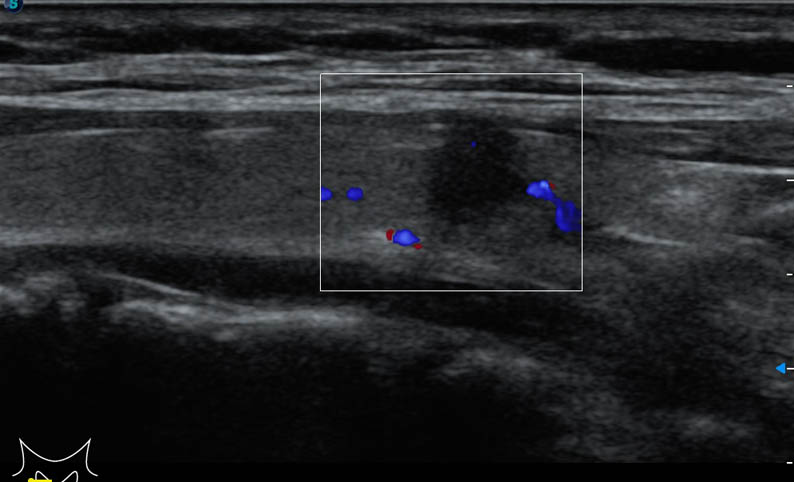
Ultrasound of the thyroid gland.
Doppler mode, longitudinal.
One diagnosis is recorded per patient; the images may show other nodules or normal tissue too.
The patient had thyroid surgery, and histology showed a malignant tumour.